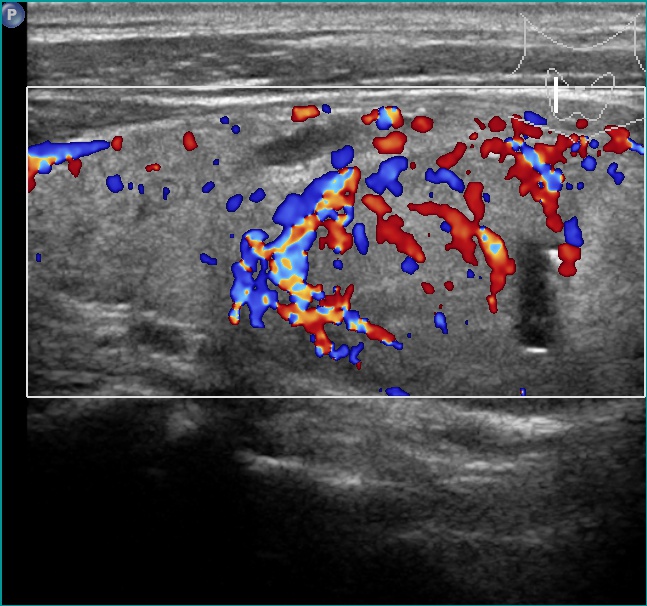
Thyroid and neck sonography.
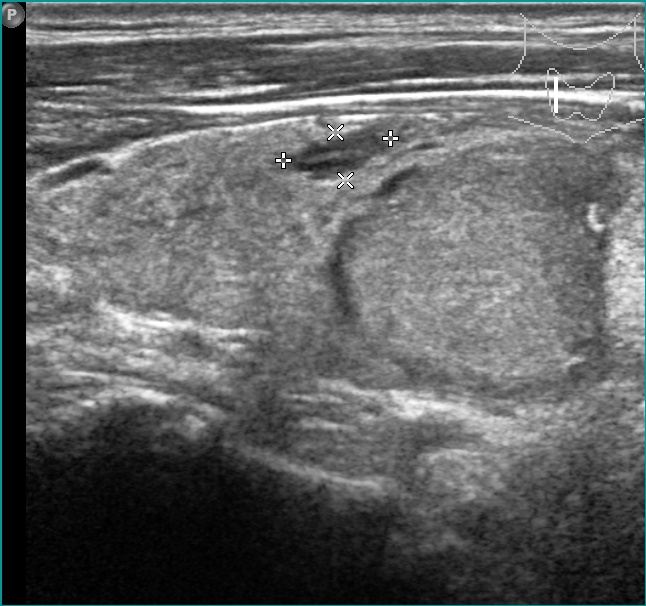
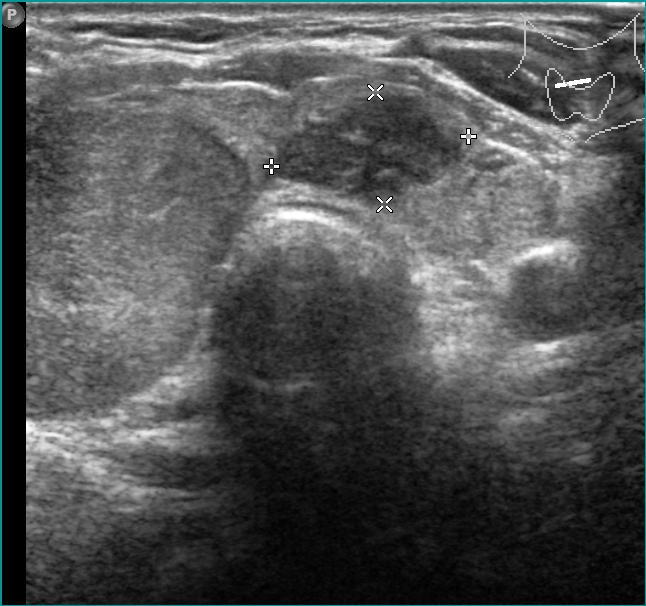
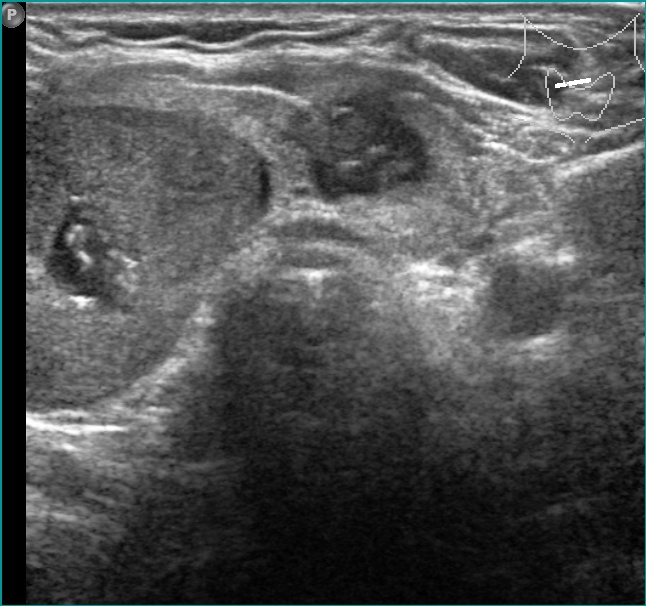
Grey-scale: images 2, 3 and 4. Colour flow Doppler: image 1. Transverse: images 3 and 4. Longitudinal: images 1 and 2. Calipers on images 2 and 3.
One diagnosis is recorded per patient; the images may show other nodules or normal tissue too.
Pathology after thyroid surgery: malignant.